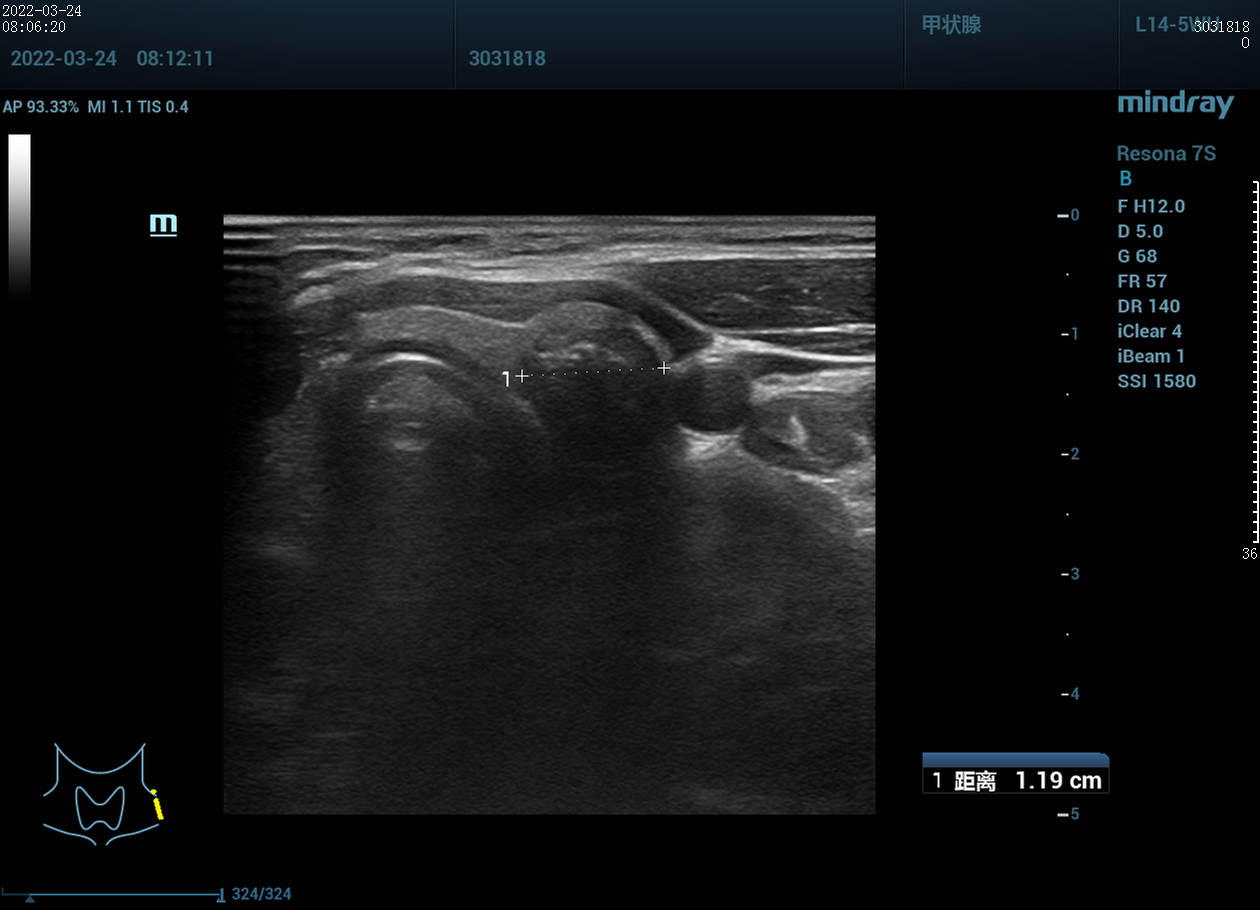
Ultrasound of the thyroid and neck.
Image 1: B-mode, with calipers.
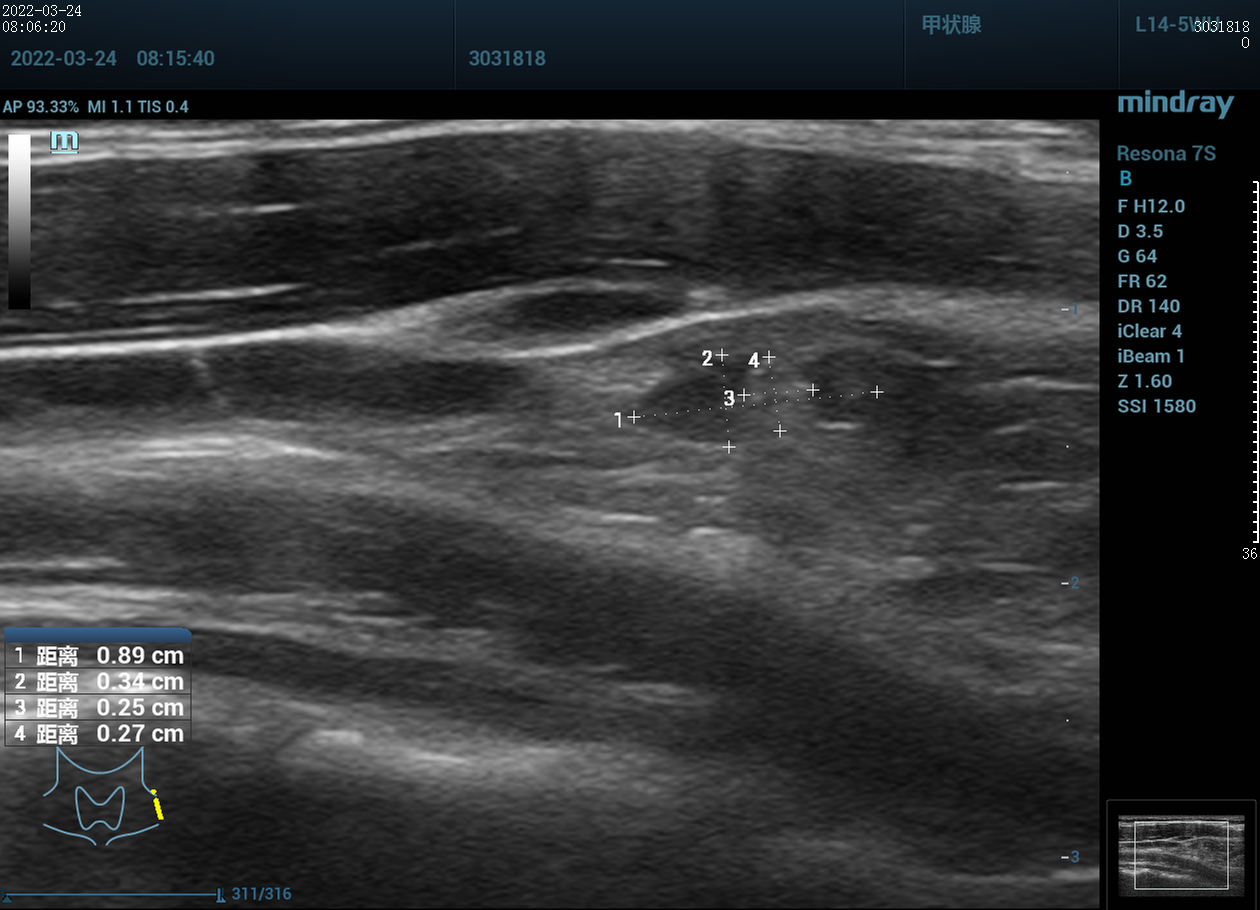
Image 2: B-mode, with calipers.
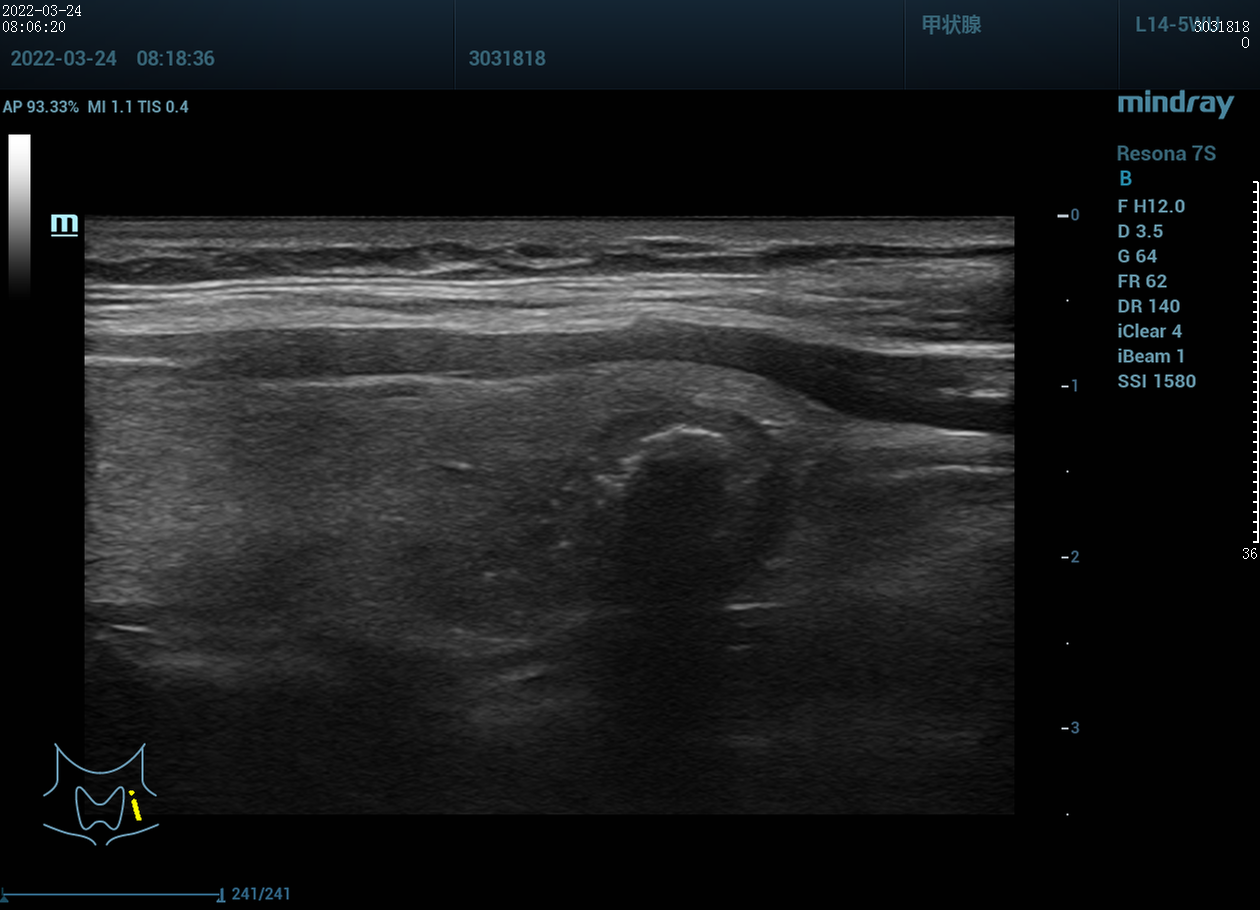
Image 3: B-mode, longitudinal.
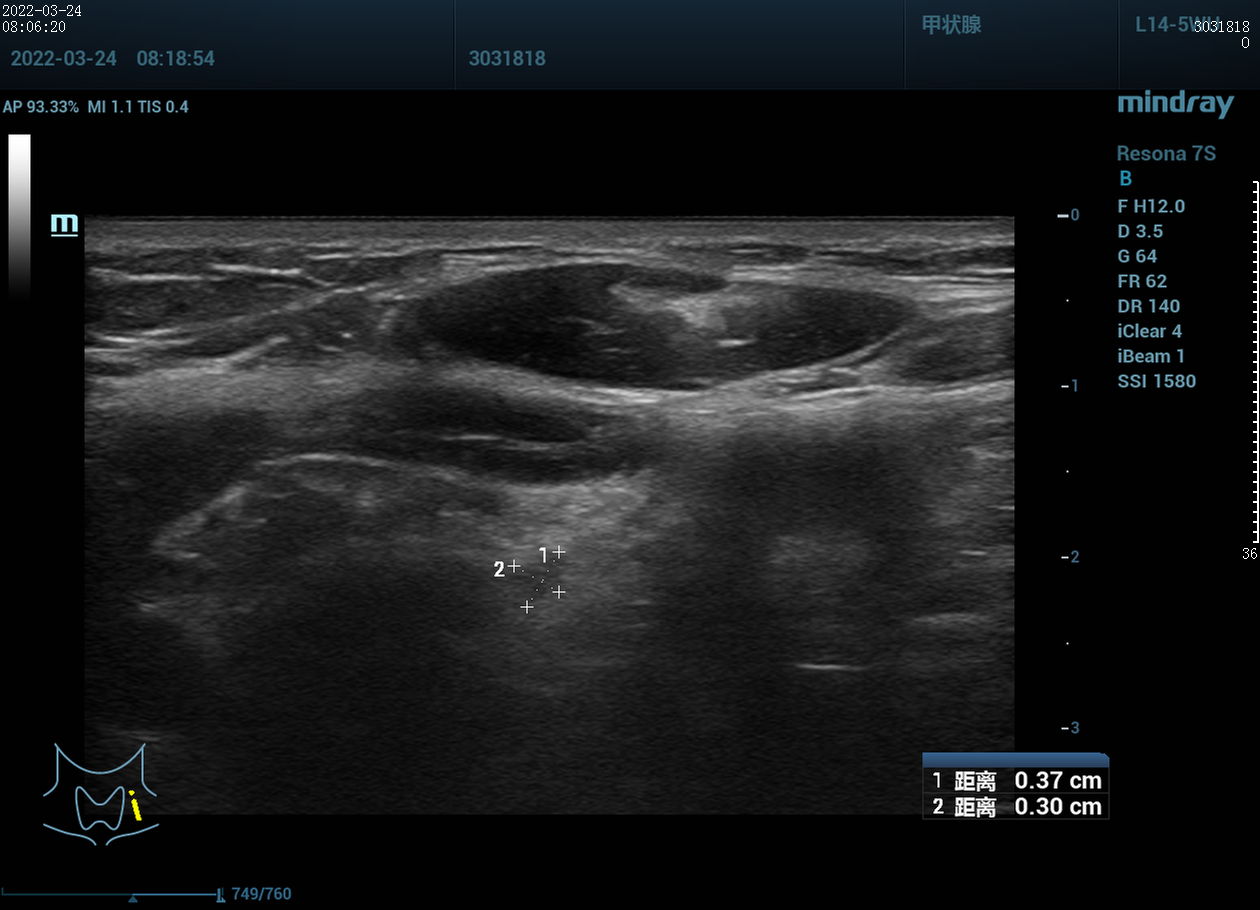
Image 4: B-mode, longitudinal, with calipers.
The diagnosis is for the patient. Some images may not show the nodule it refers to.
The patient had thyroid surgery, and histology showed a malignant tumour.